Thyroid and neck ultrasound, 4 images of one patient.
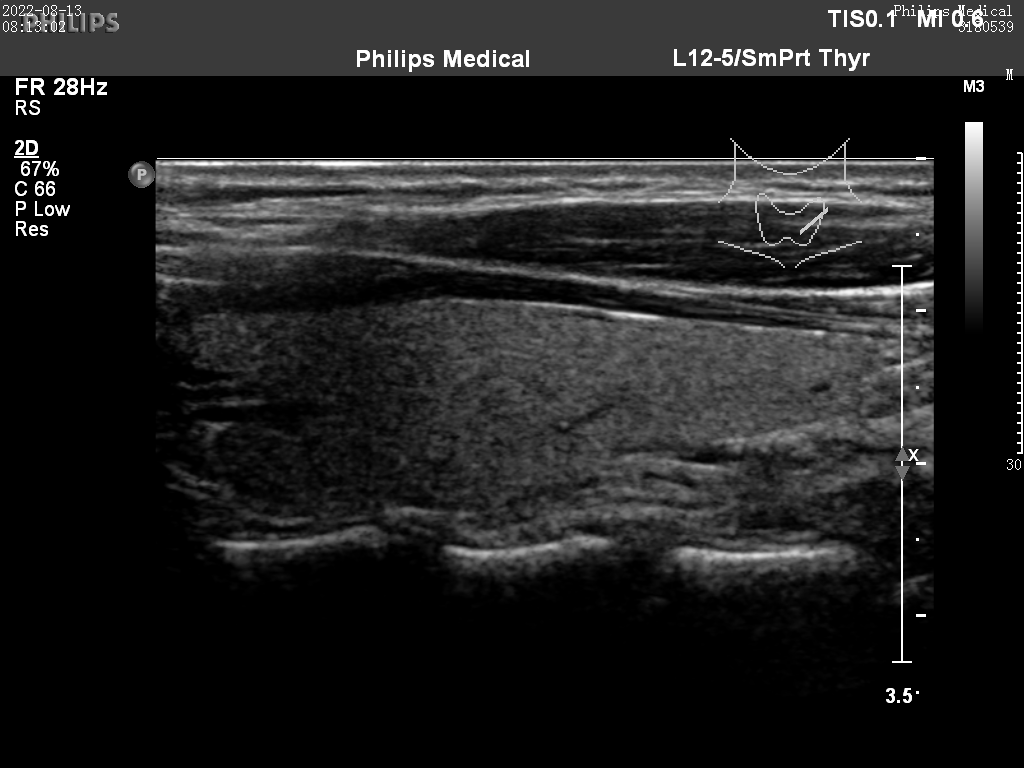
Image 1: B-mode, longitudinal.
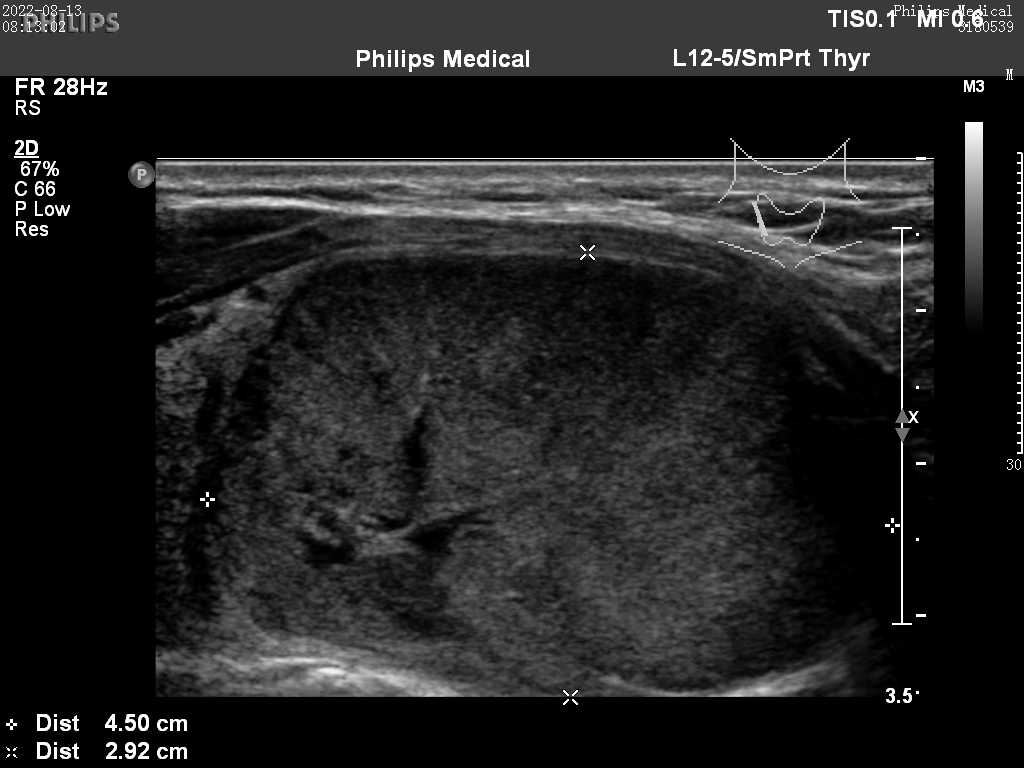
Image 2: B-mode, longitudinal, calipers placed.
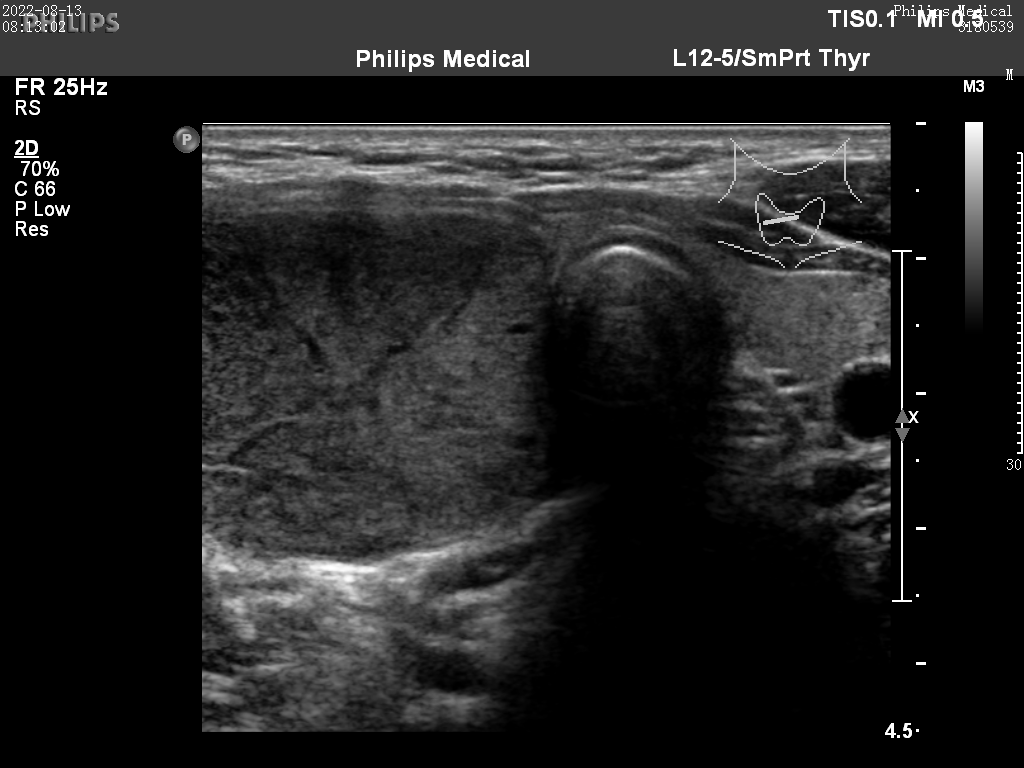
Image 3: B-mode, transverse.
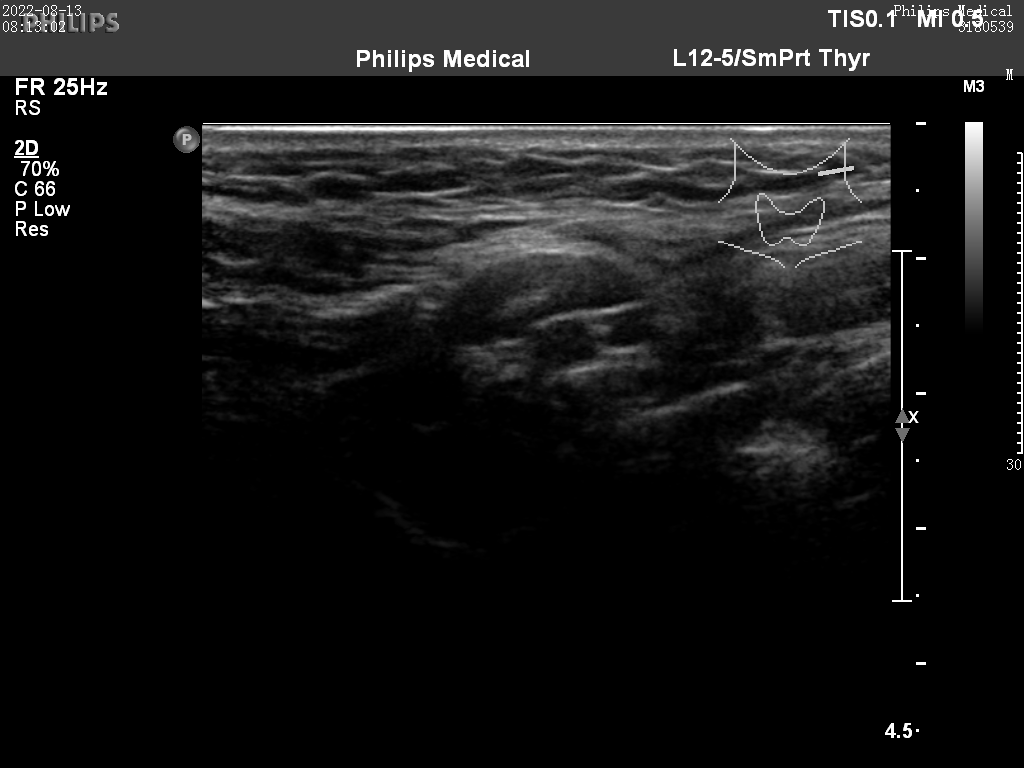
Image 4: B-mode.
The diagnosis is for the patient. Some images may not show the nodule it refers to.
Pathology after thyroid surgery: benign.